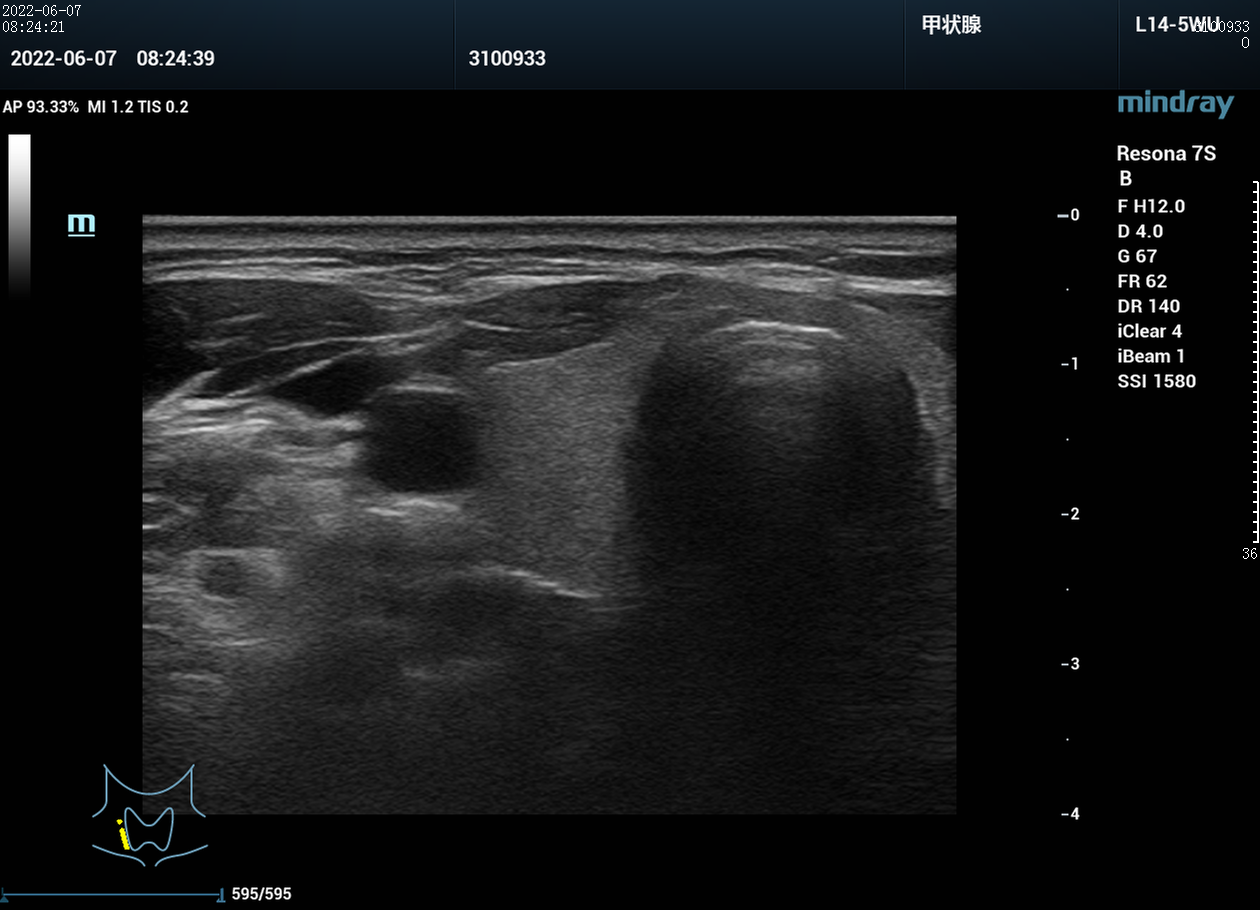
Thyroid ultrasound examination, with neck views.
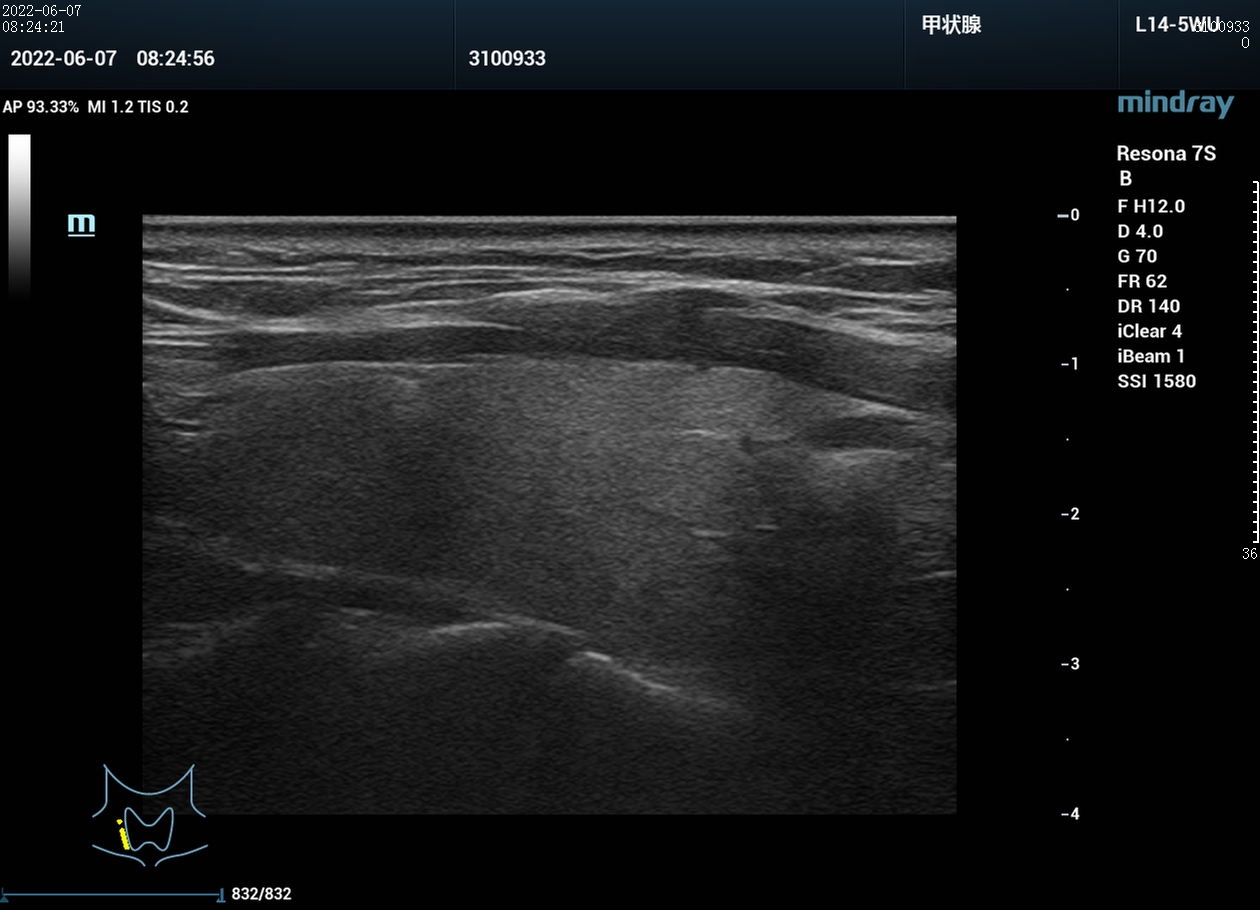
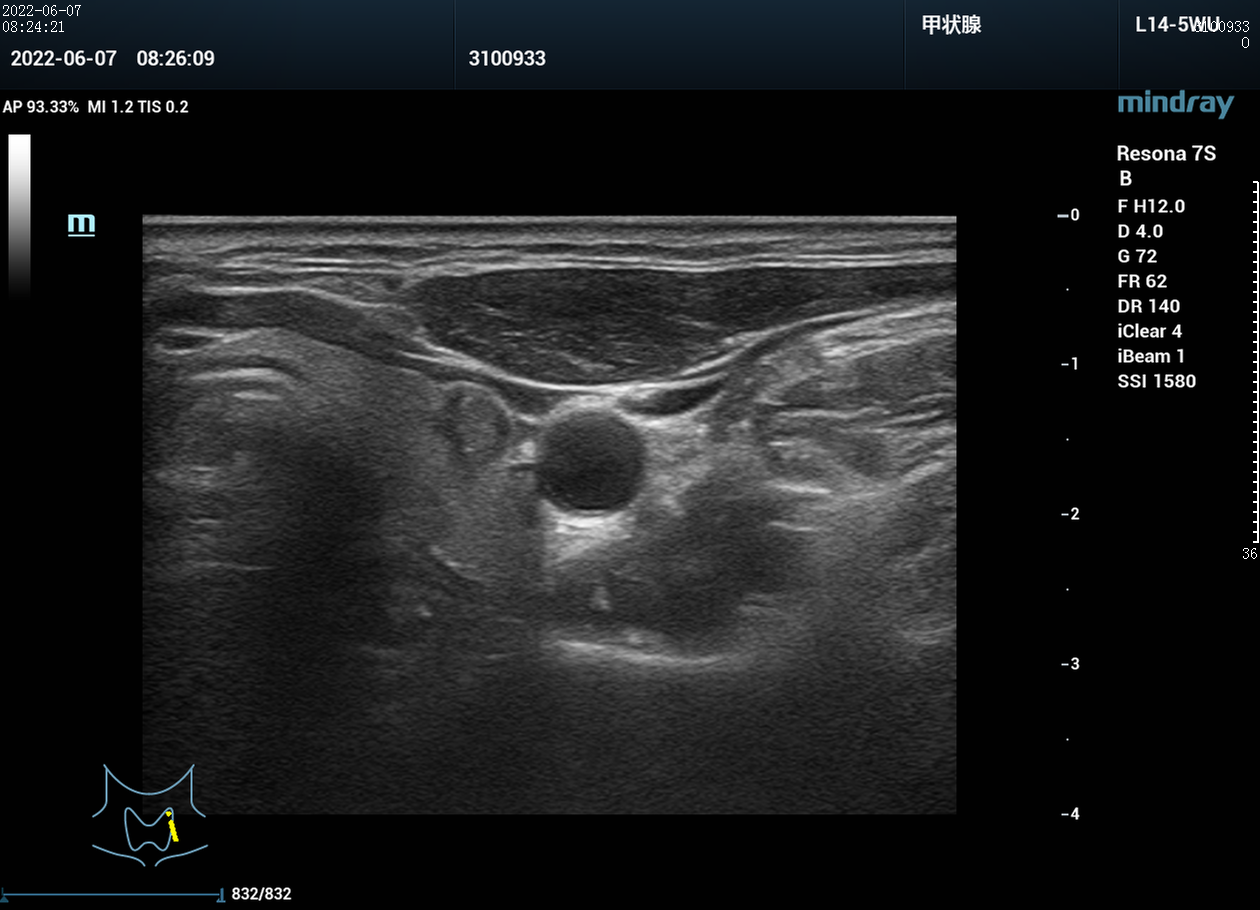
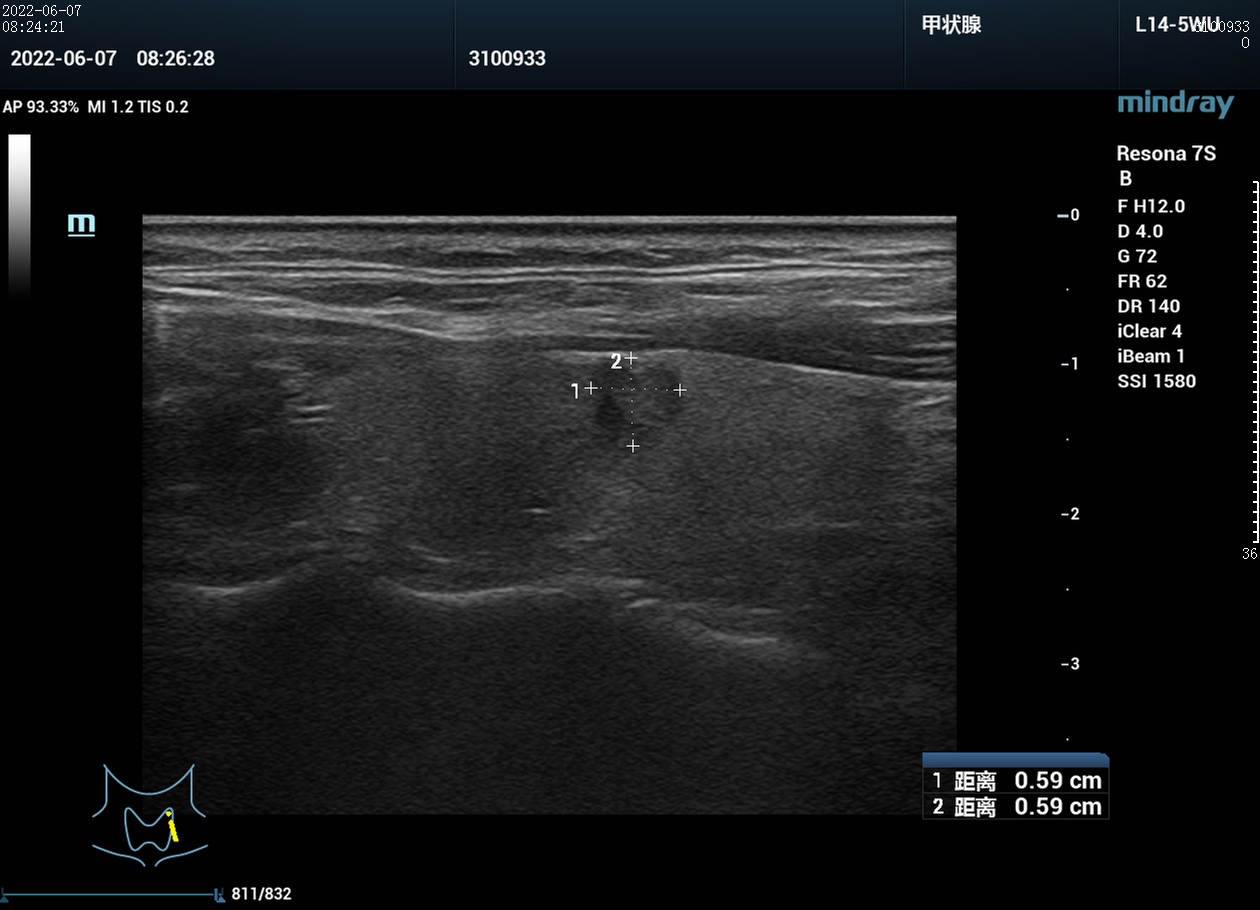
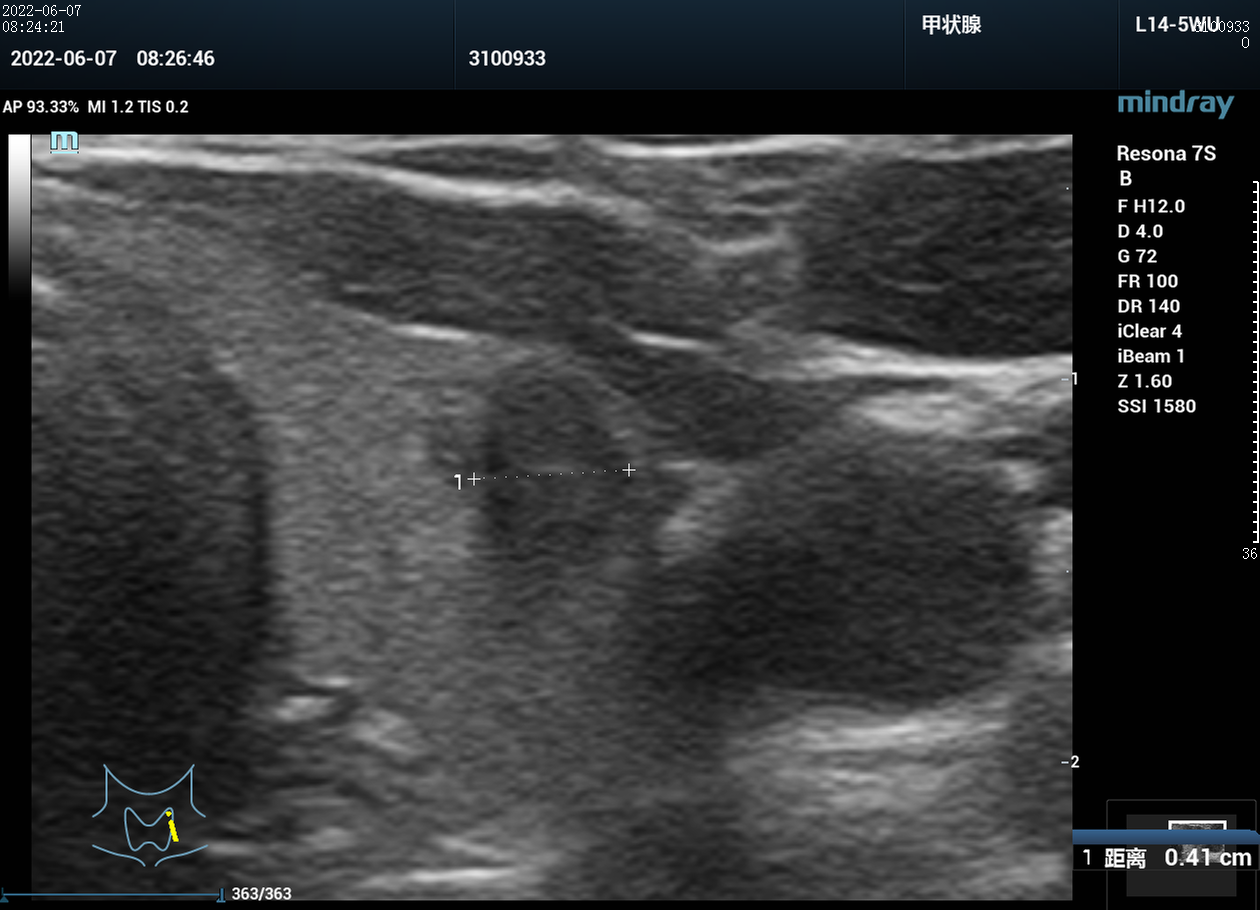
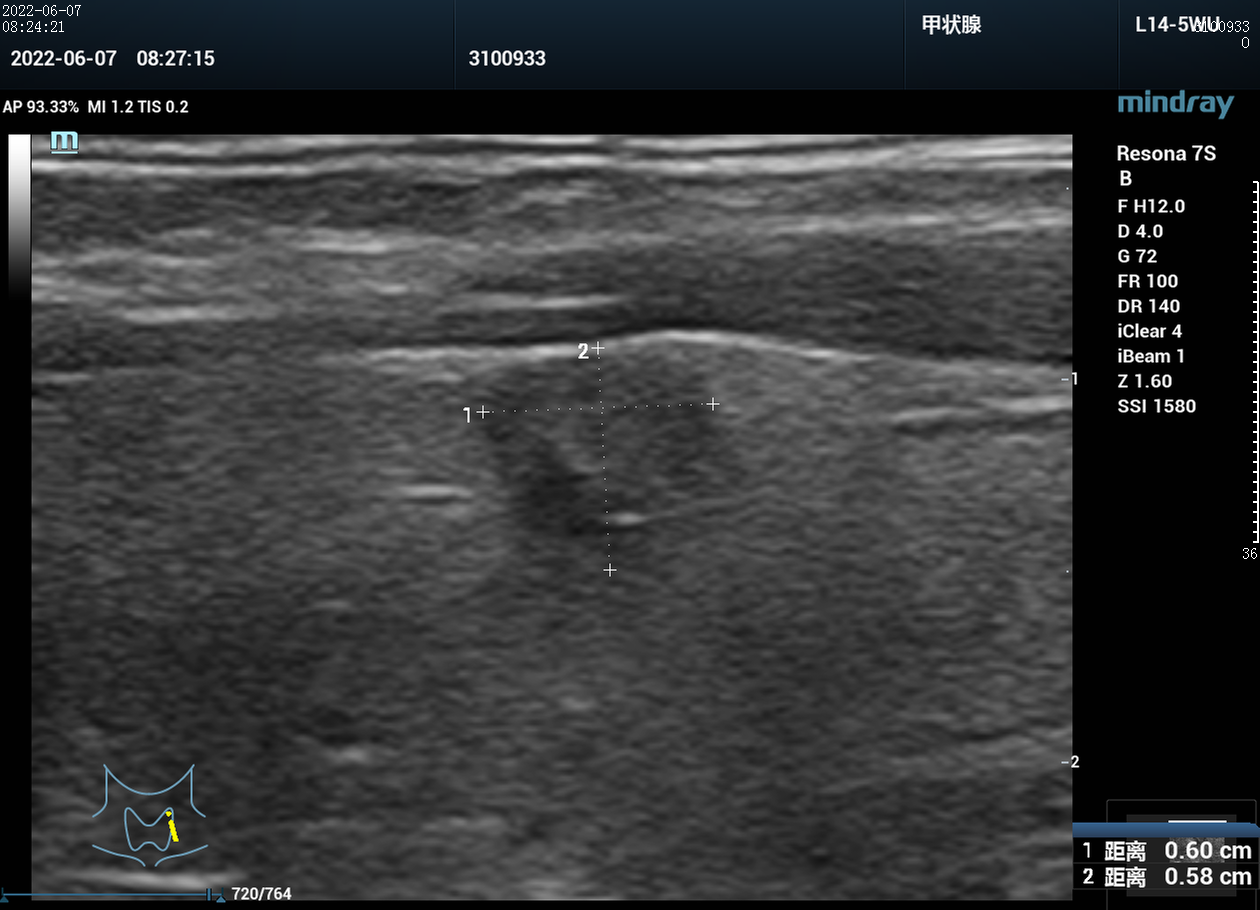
B-mode: all images. Longitudinal: images 2, 4 and 6. Calipers on images 4, 5 and 6.
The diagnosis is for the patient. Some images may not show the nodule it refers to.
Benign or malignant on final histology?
The patient had thyroid surgery, and histology showed a malignant tumour.